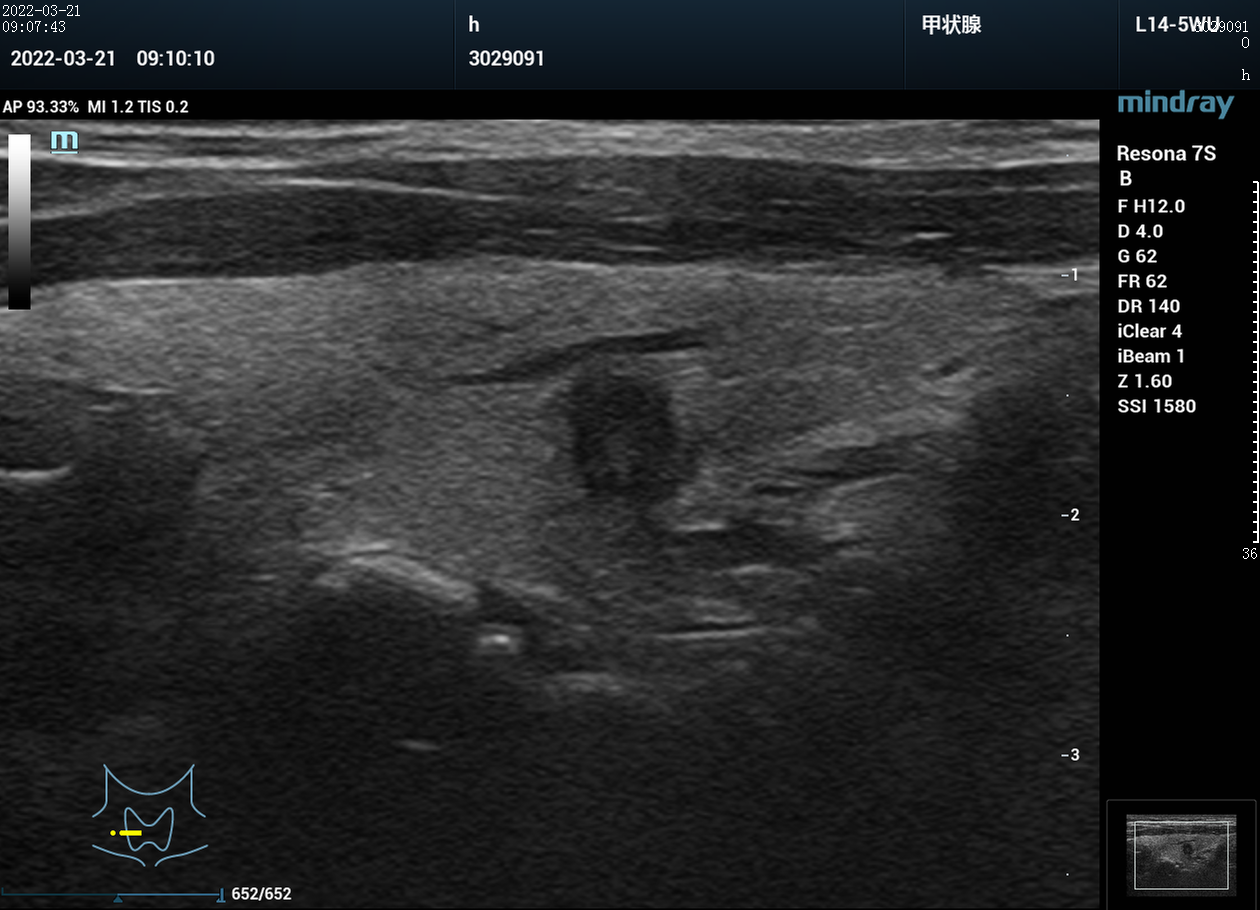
Ultrasound of the thyroid gland.
Image 1: B-mode.
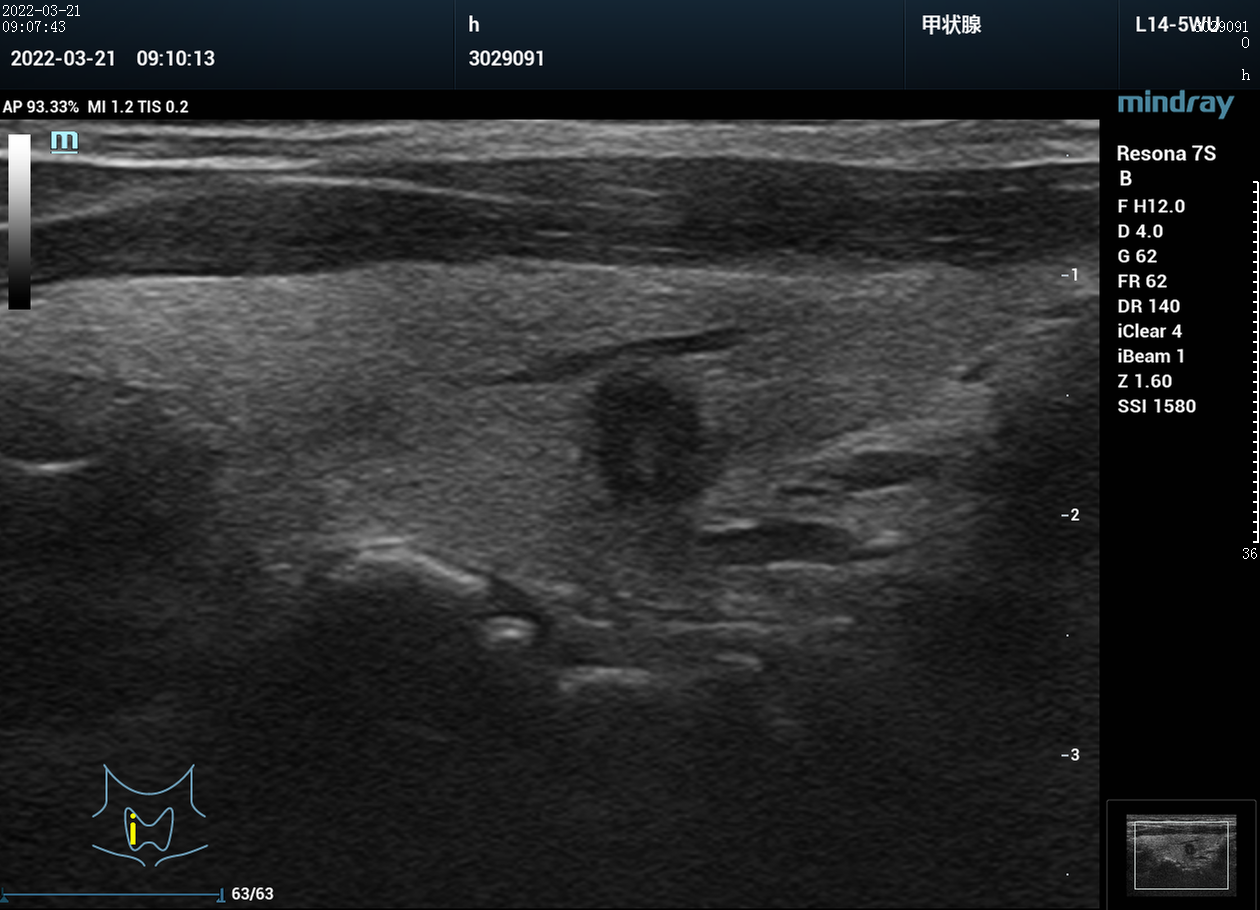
Image 2: B-mode, longitudinal.
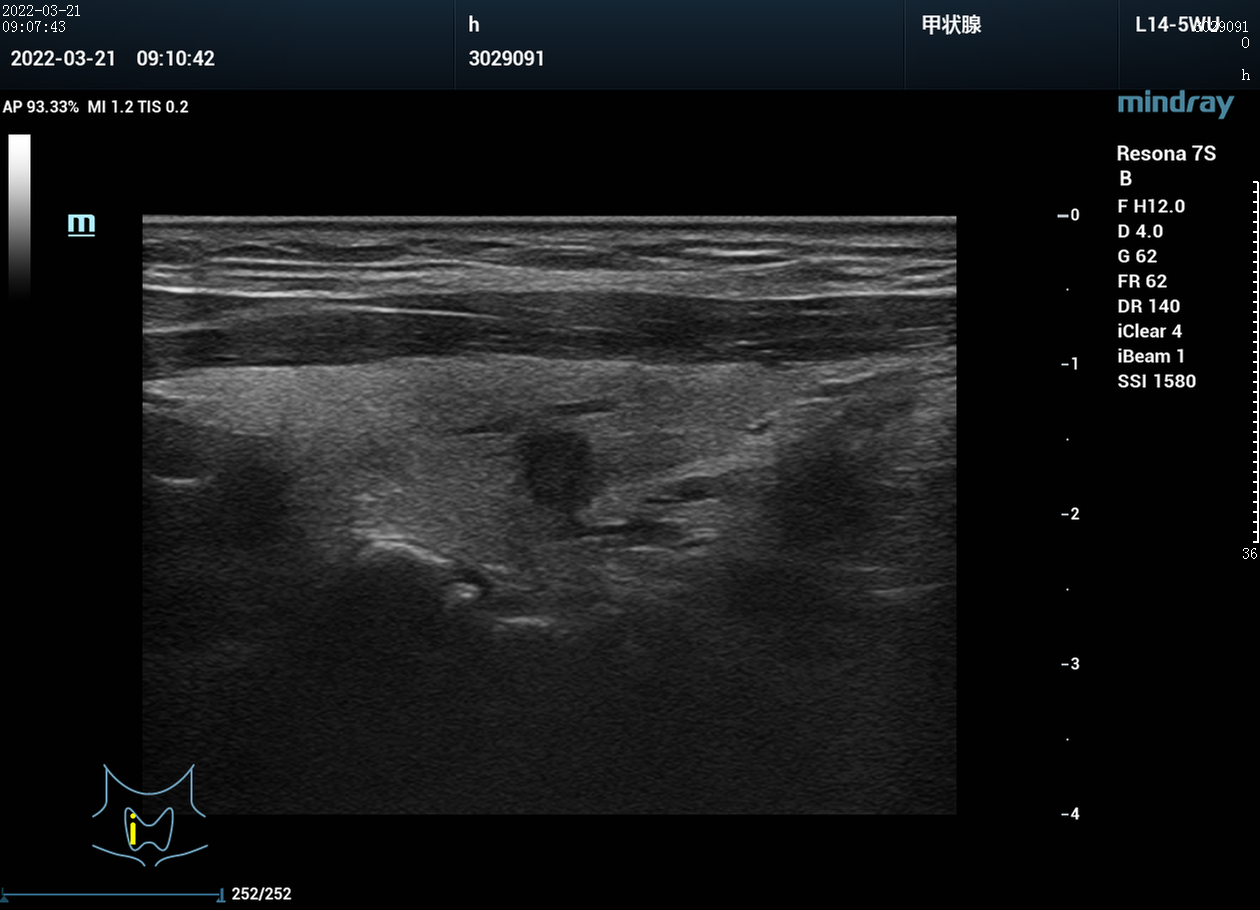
Image 3: B-mode, longitudinal.
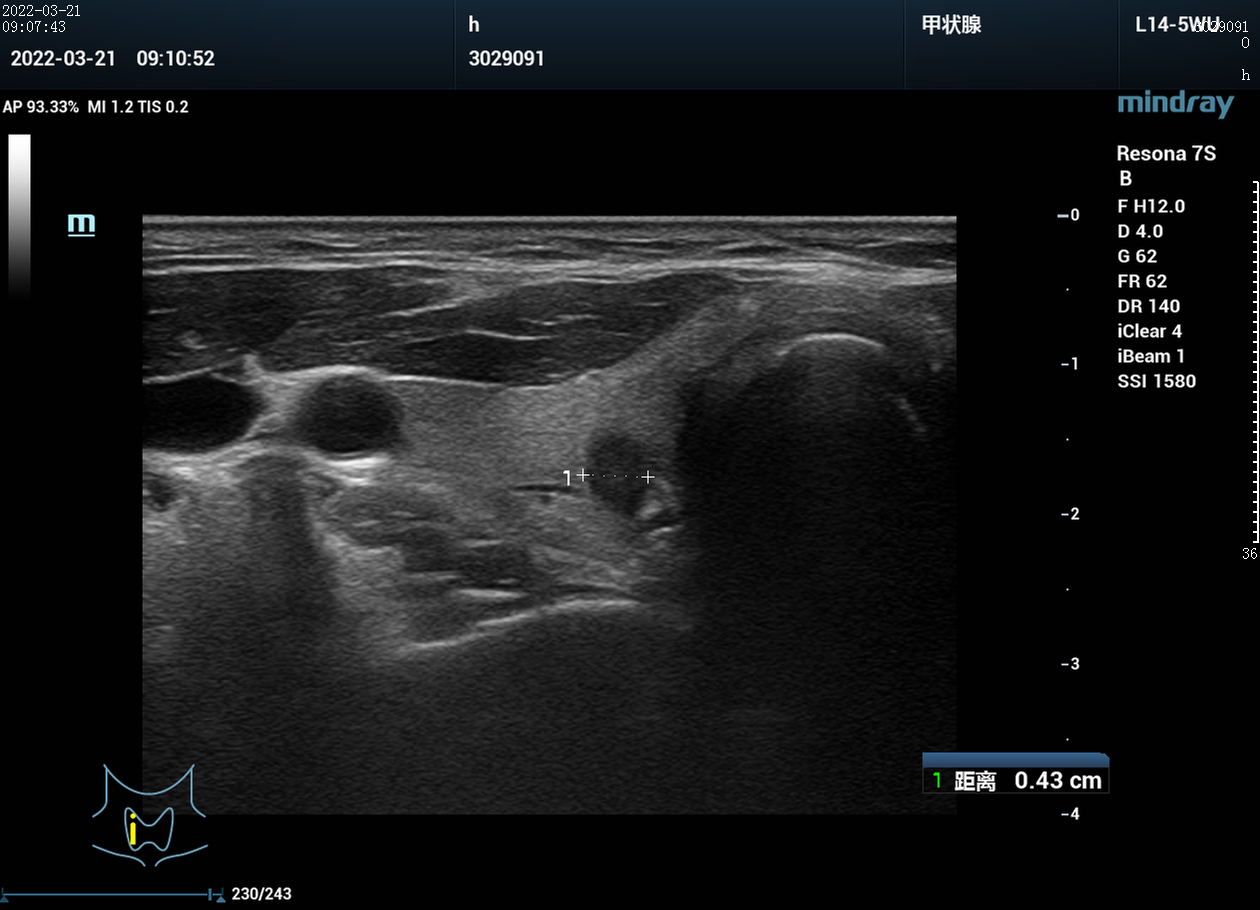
Image 4: B-mode, calipers placed.
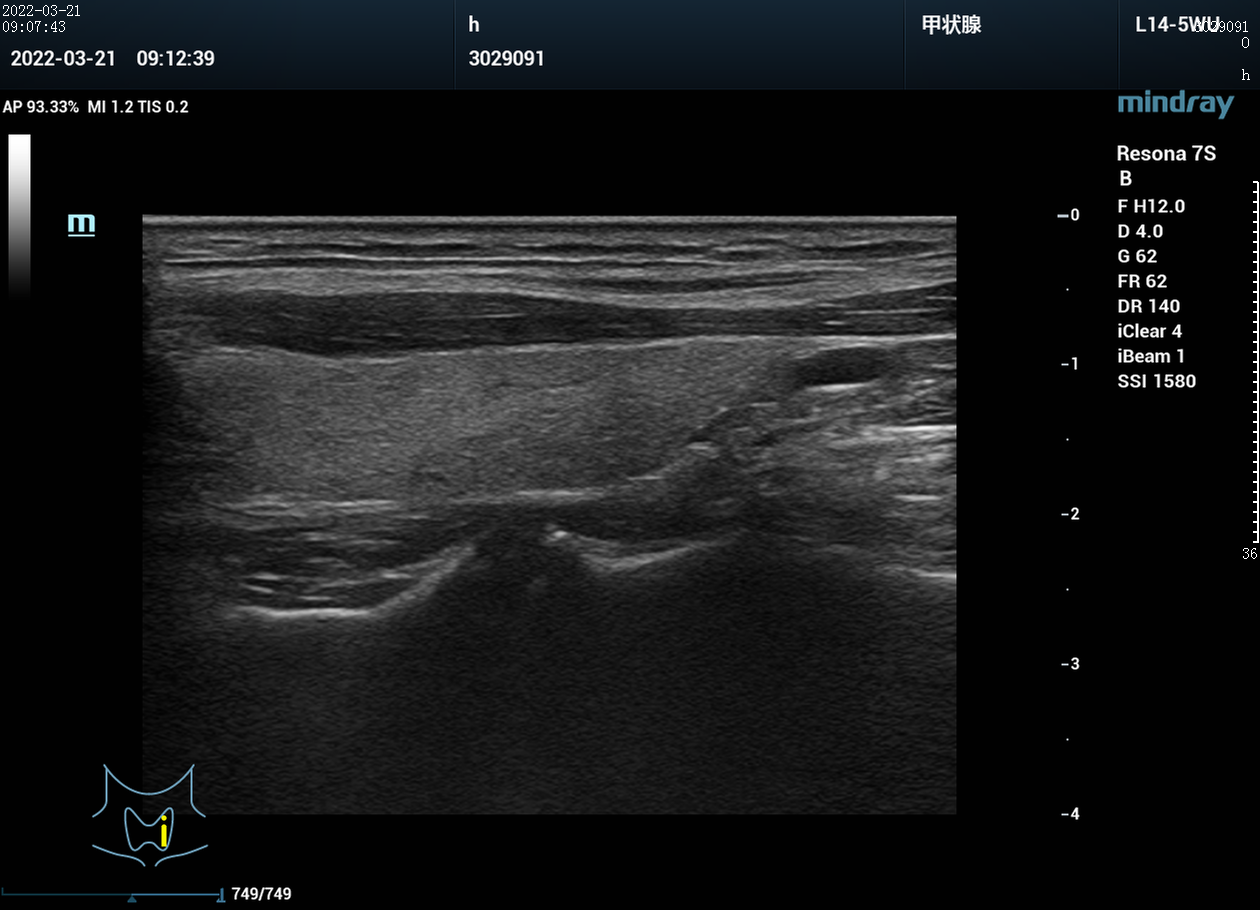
Image 5: B-mode, longitudinal.
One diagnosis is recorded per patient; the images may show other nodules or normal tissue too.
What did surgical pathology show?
Final histological diagnosis after thyroidectomy: malignant.